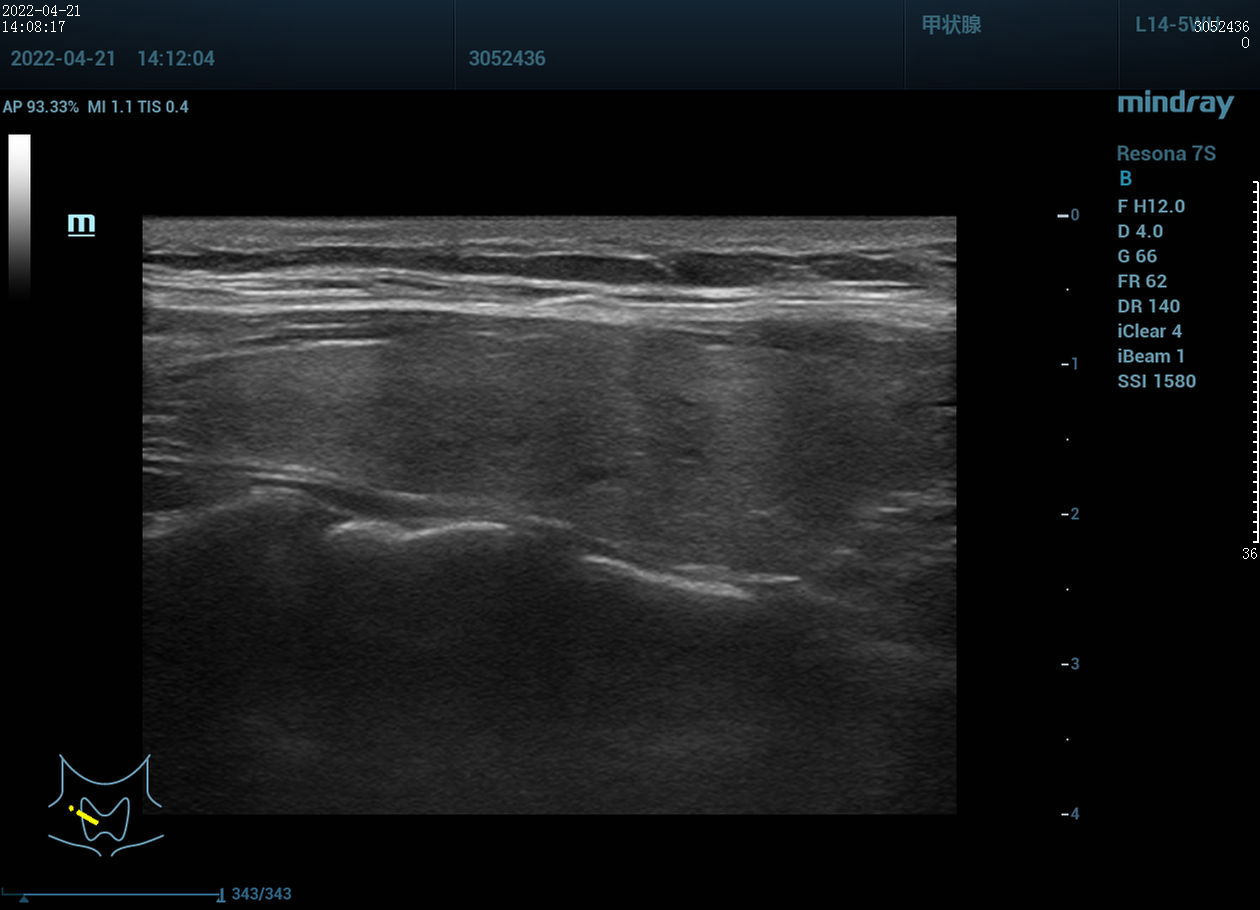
Neck ultrasound for thyroid disease.
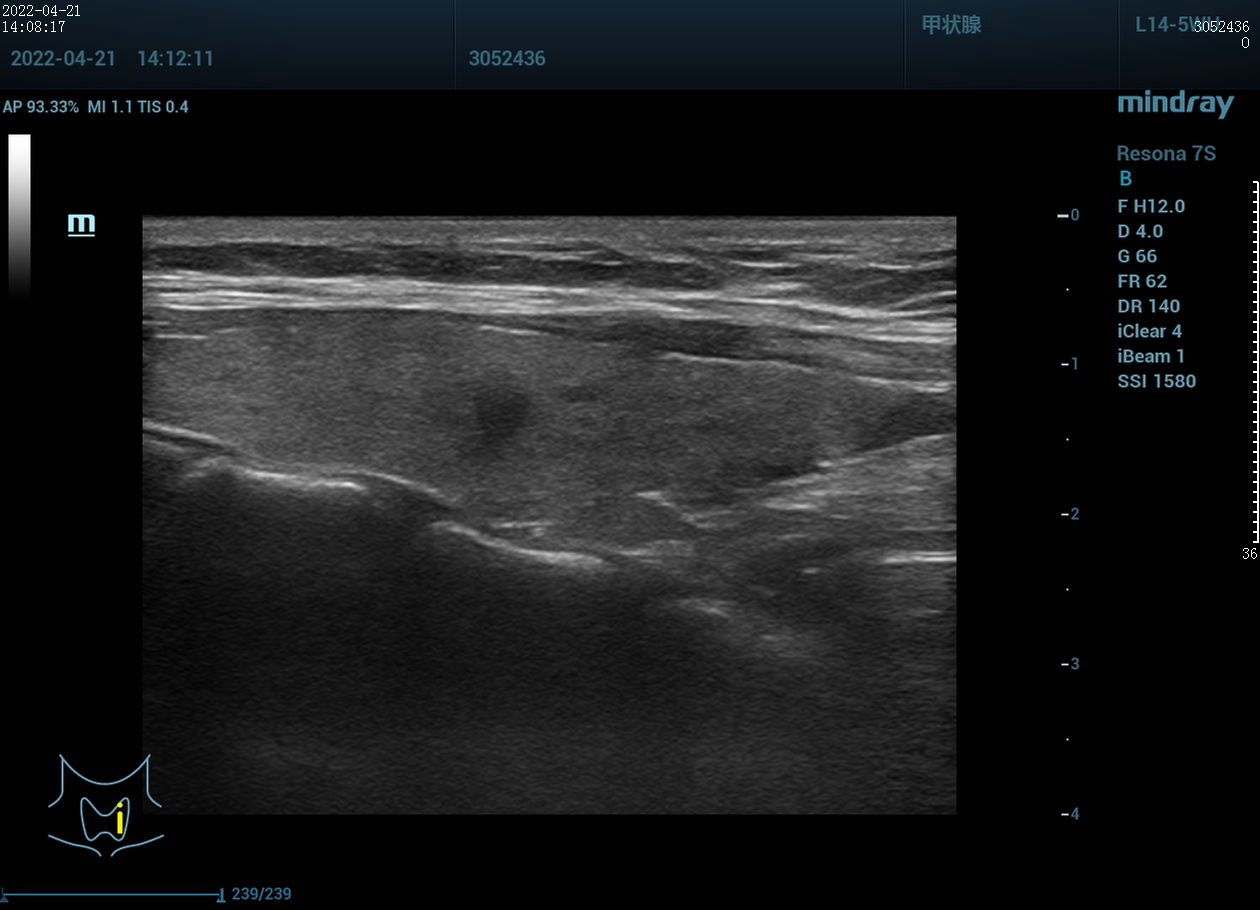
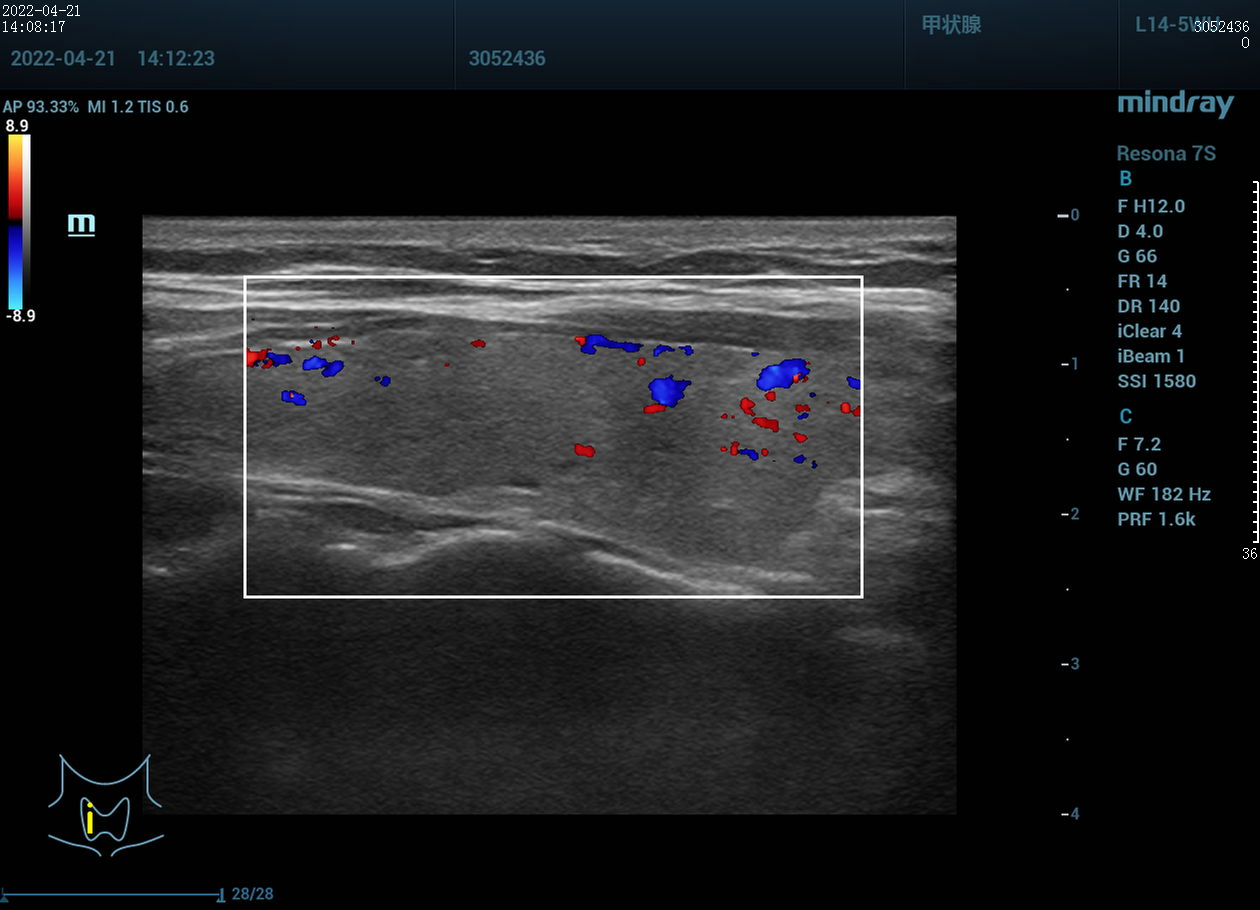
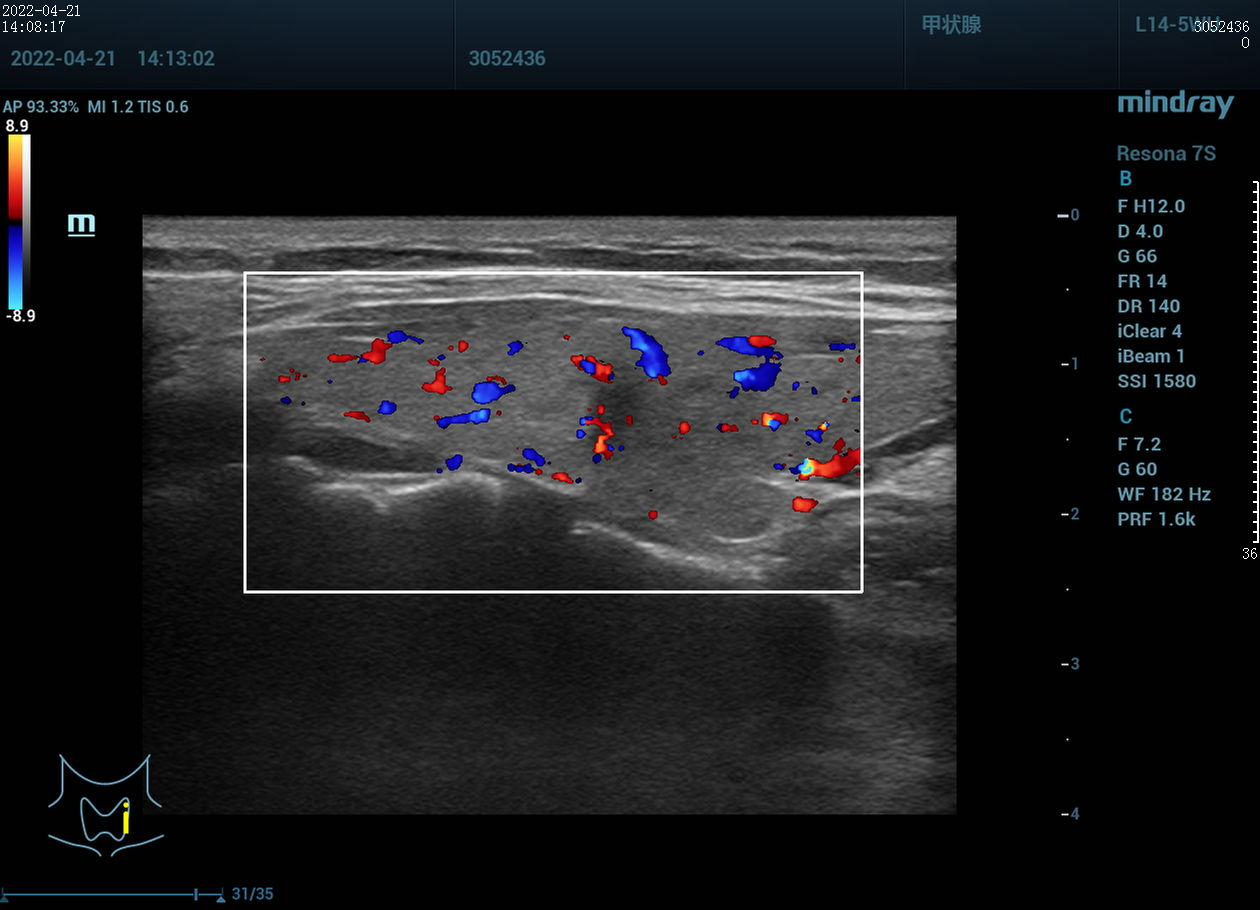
B-mode: images 1 and 2. Colour flow Doppler: images 3 and 4. Longitudinal: images 2, 3 and 4. No calipers are shown.
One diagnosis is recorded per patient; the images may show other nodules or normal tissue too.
Surgical histology: malignant.